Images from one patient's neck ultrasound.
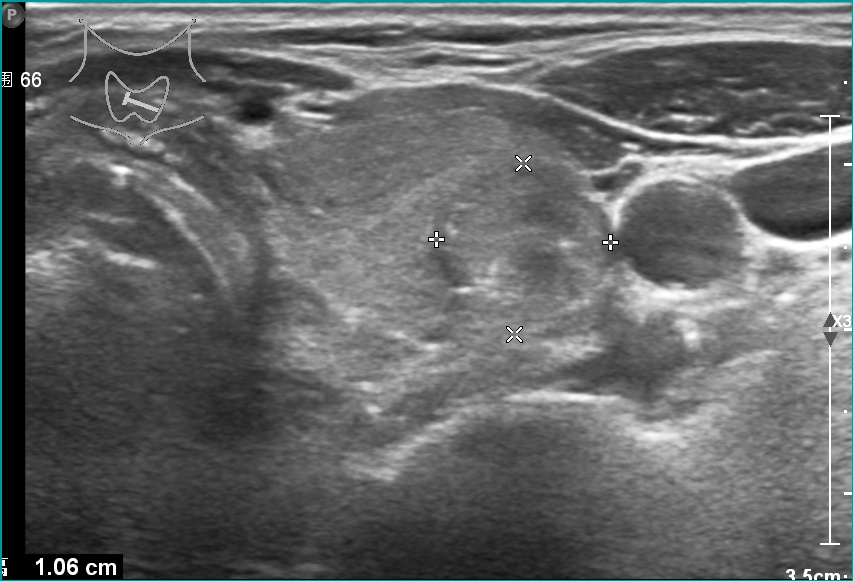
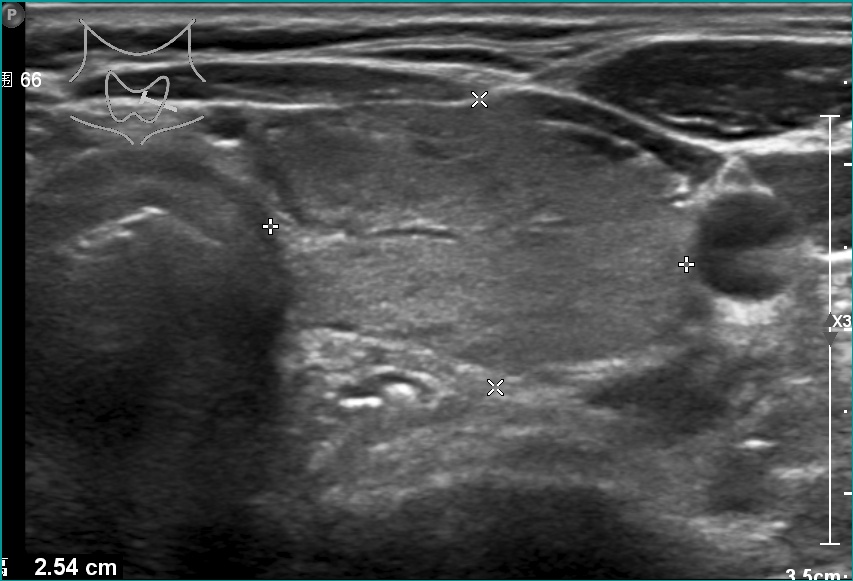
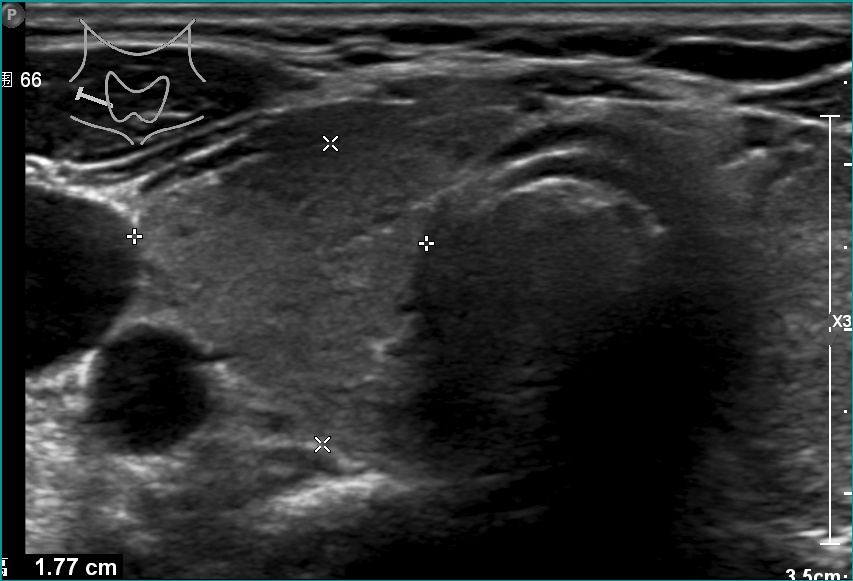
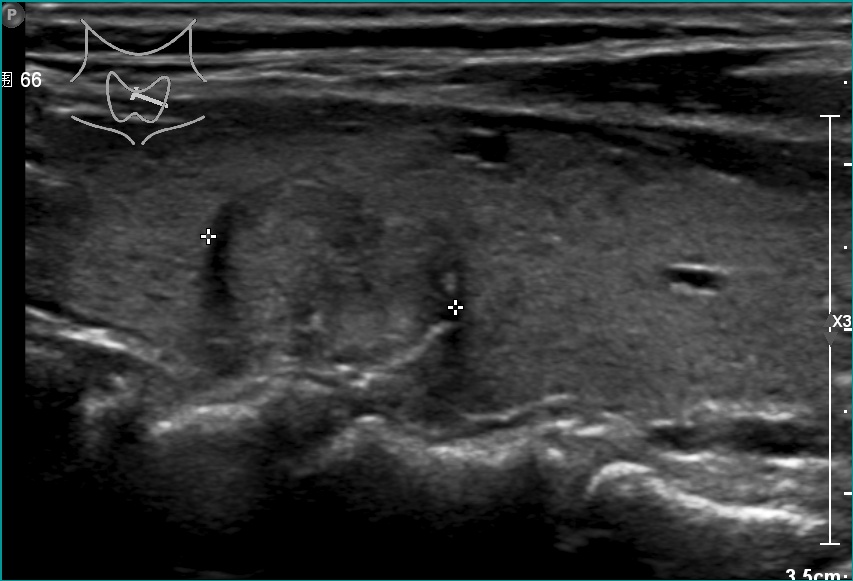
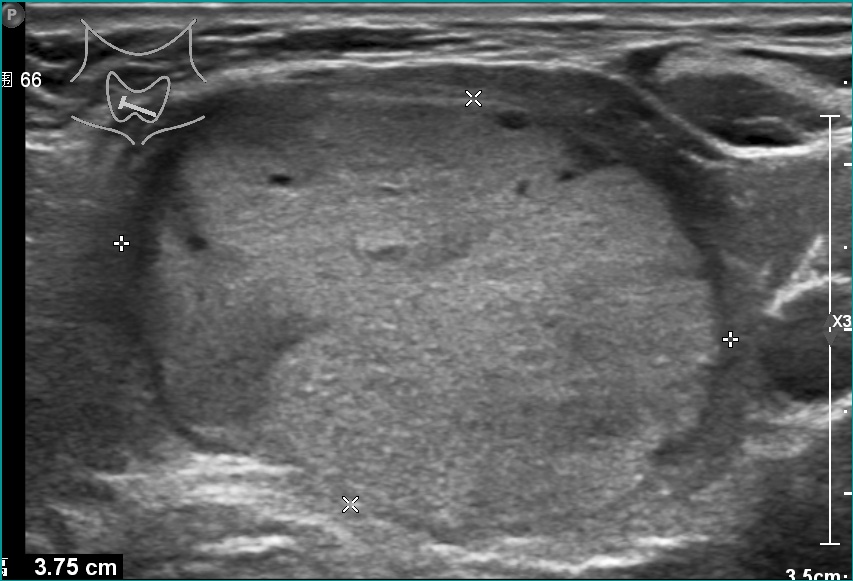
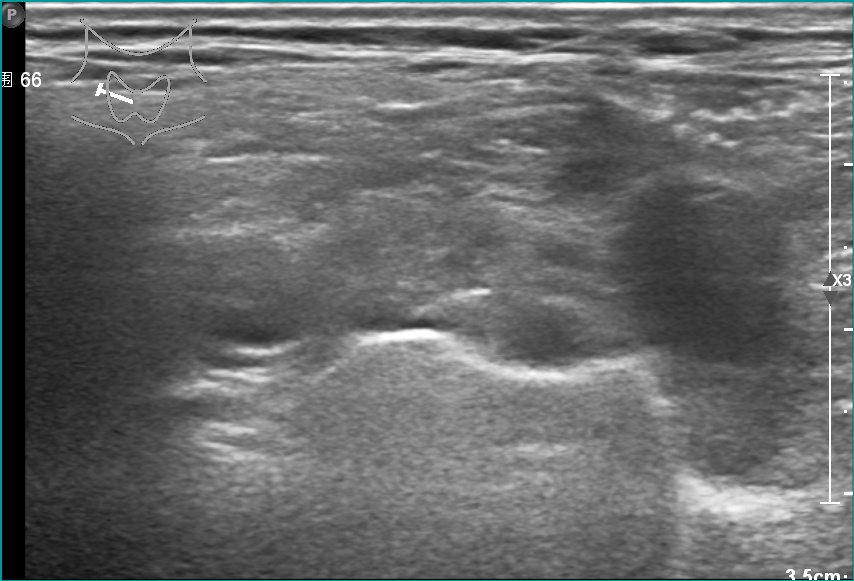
Grey-scale: all images. Transverse: images 1, 2 and 3. Calipers on images 1, 2, 3, 4 and 5.
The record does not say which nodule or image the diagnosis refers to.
The patient had thyroid surgery, and histology showed a malignant tumour.